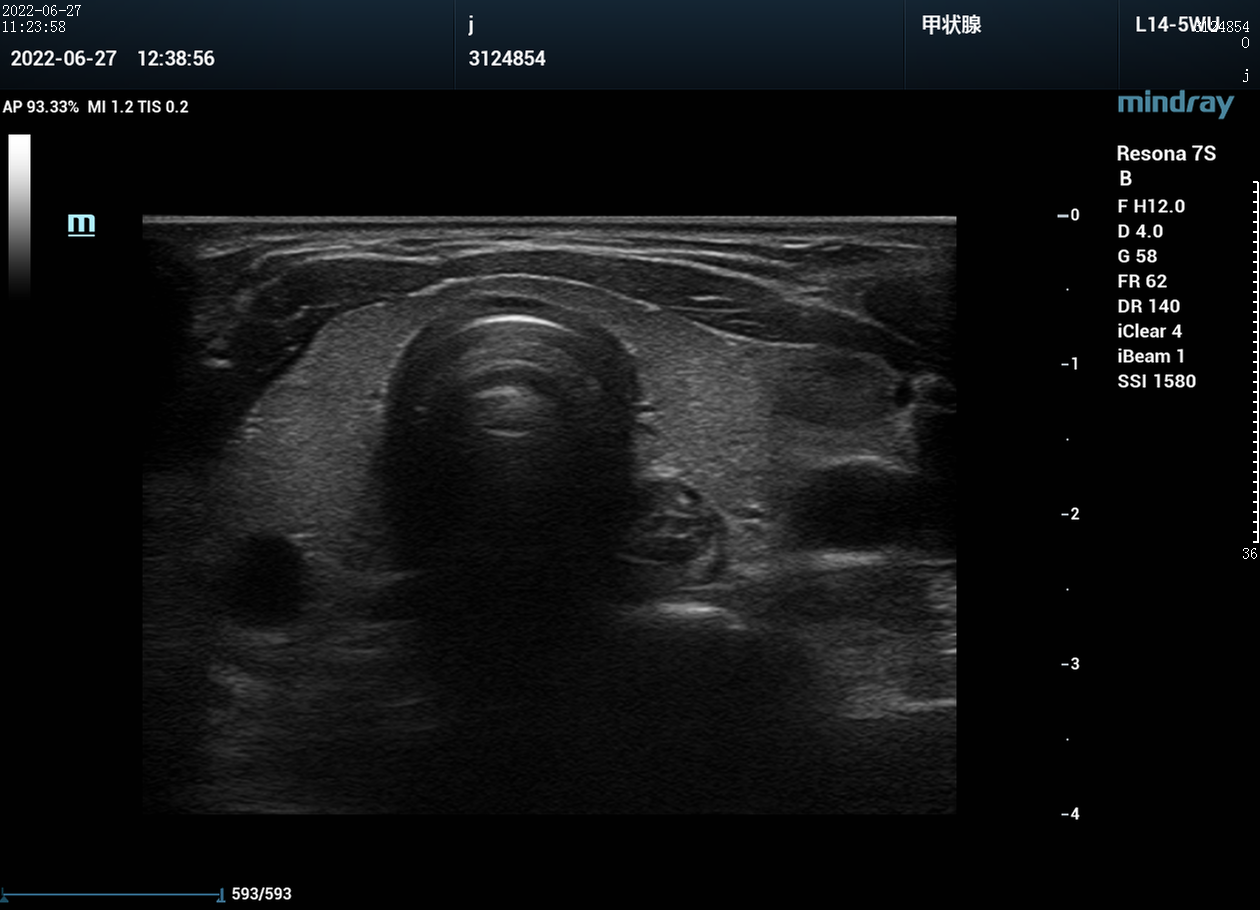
Neck ultrasound for thyroid disease.
Image 1: Grey-scale, transverse.
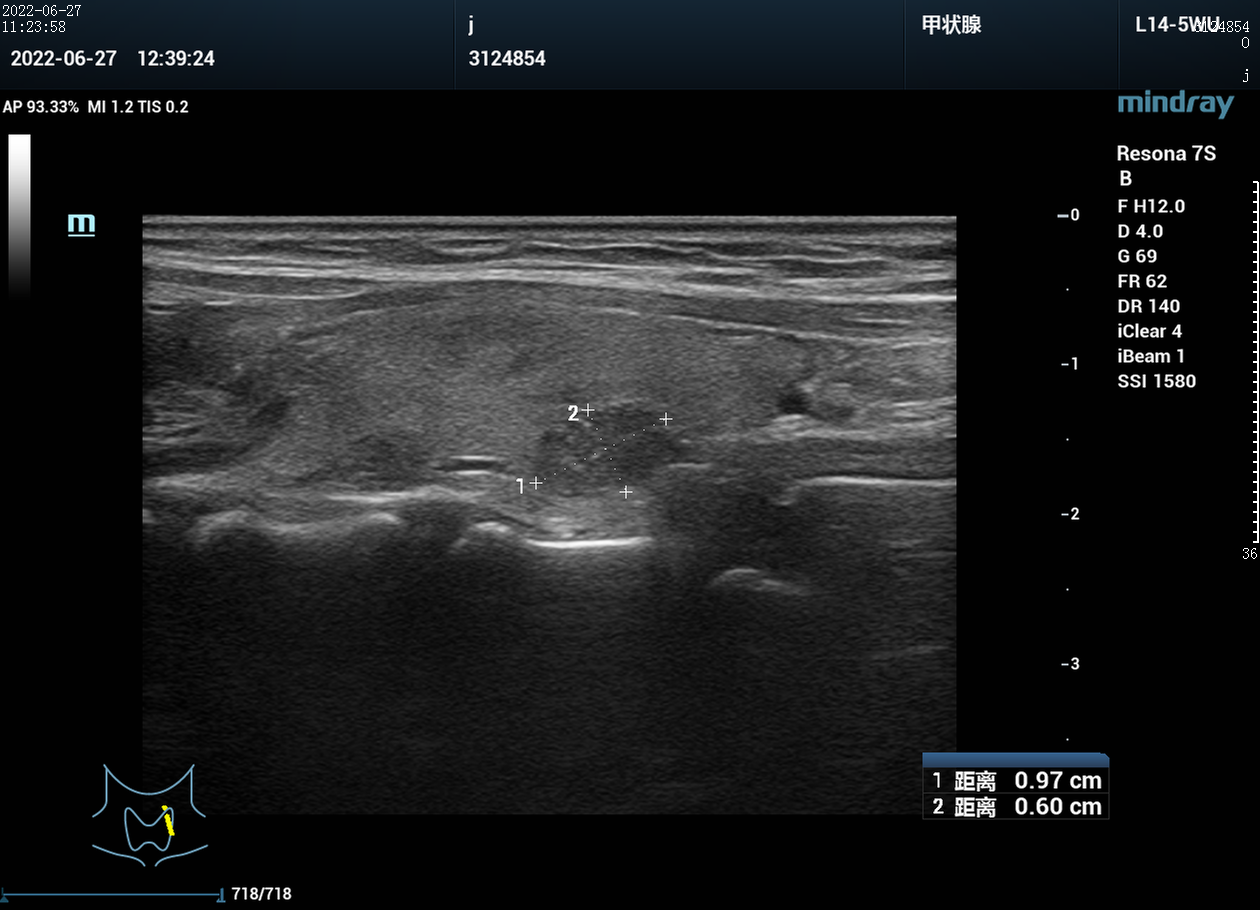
Image 2: Grey-scale, longitudinal, with calipers.
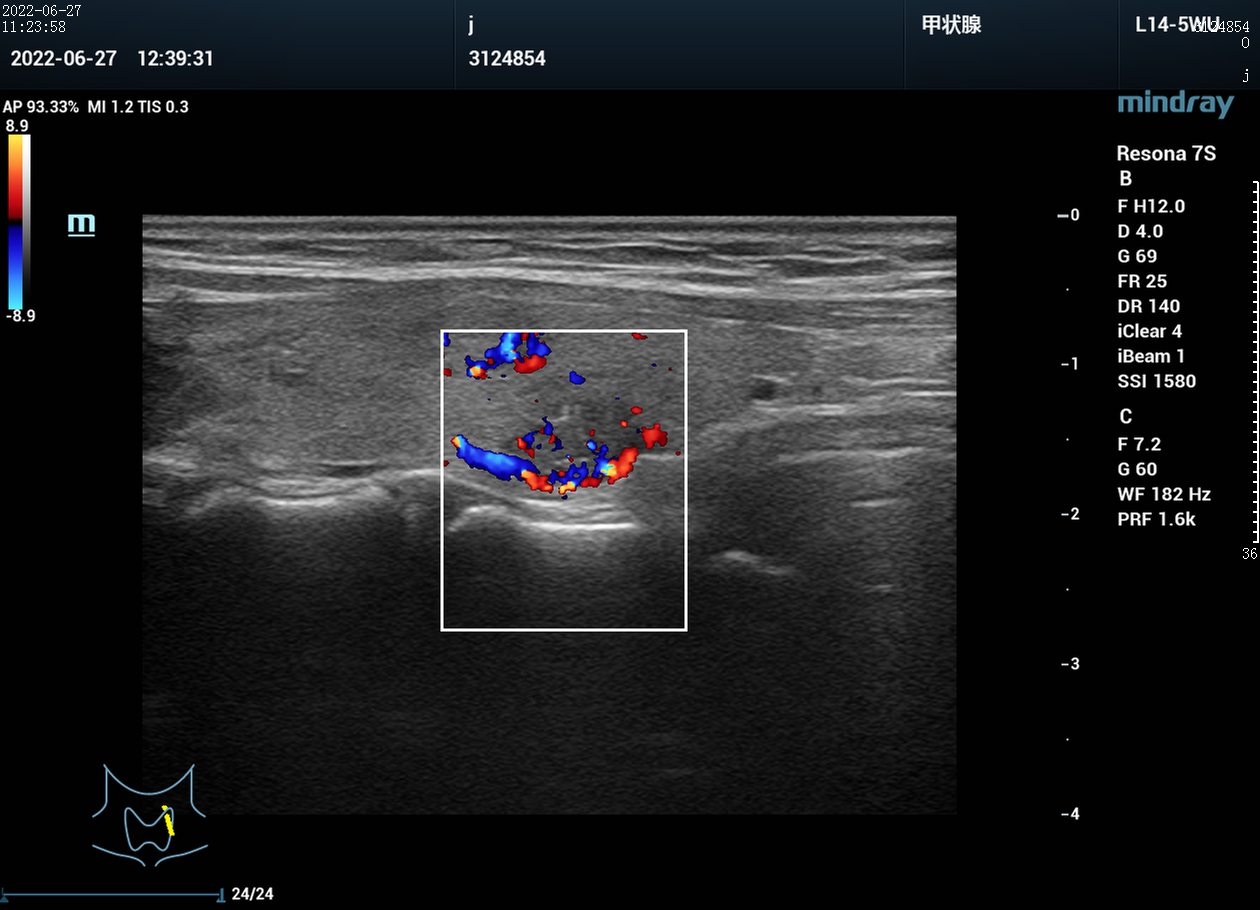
Image 3: Colour Doppler, longitudinal.
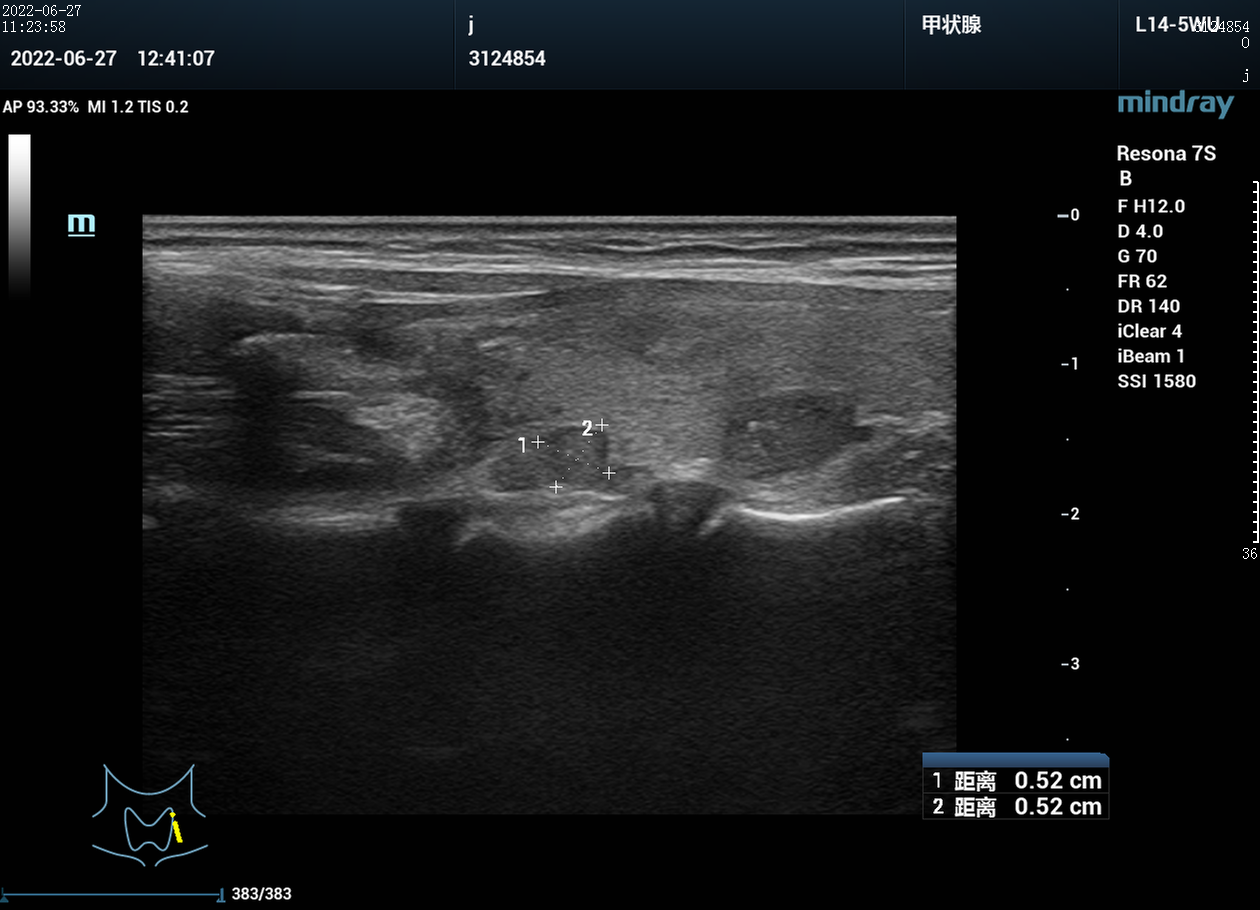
Image 4: Grey-scale, with calipers.
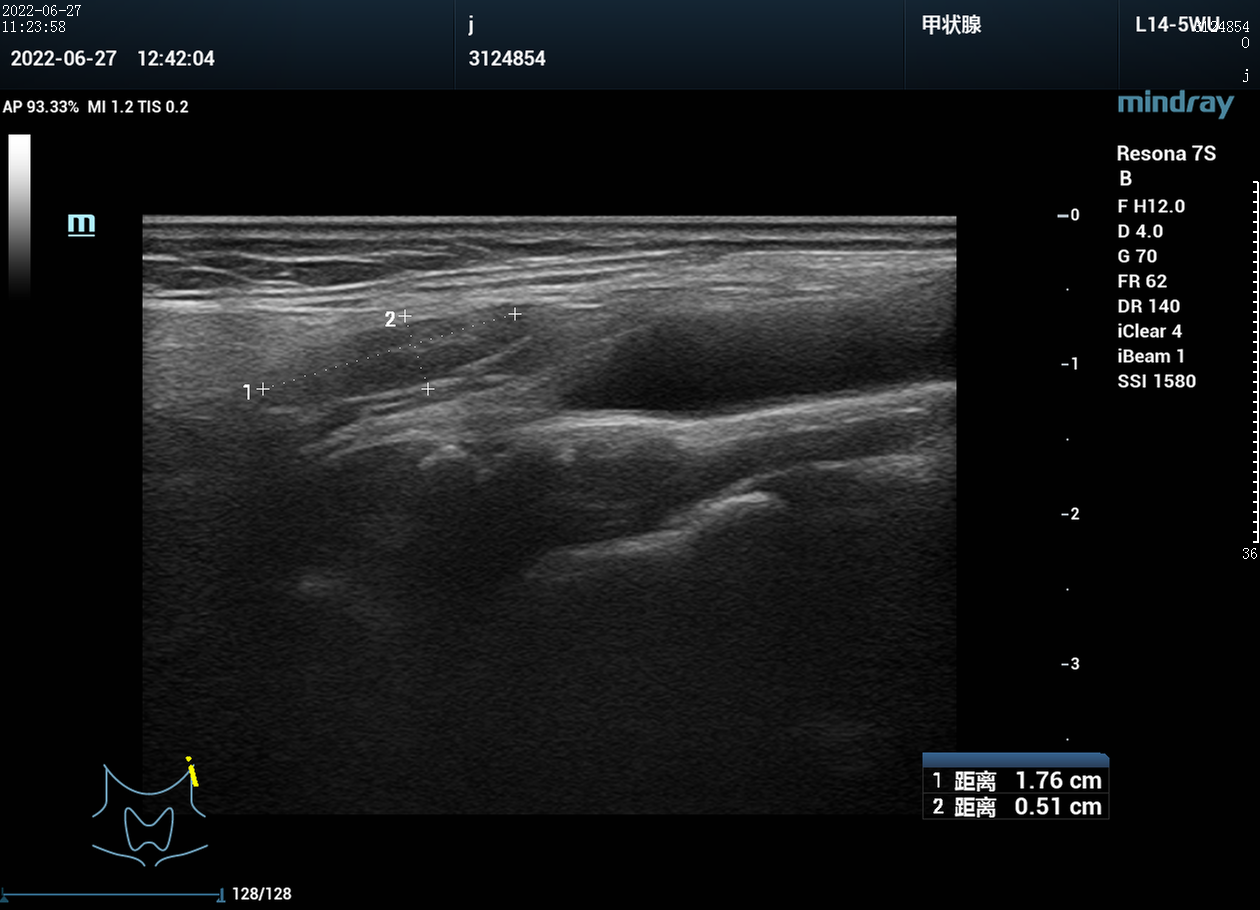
Image 5: Grey-scale, with calipers.
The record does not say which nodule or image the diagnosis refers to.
Pathology outcome: benign.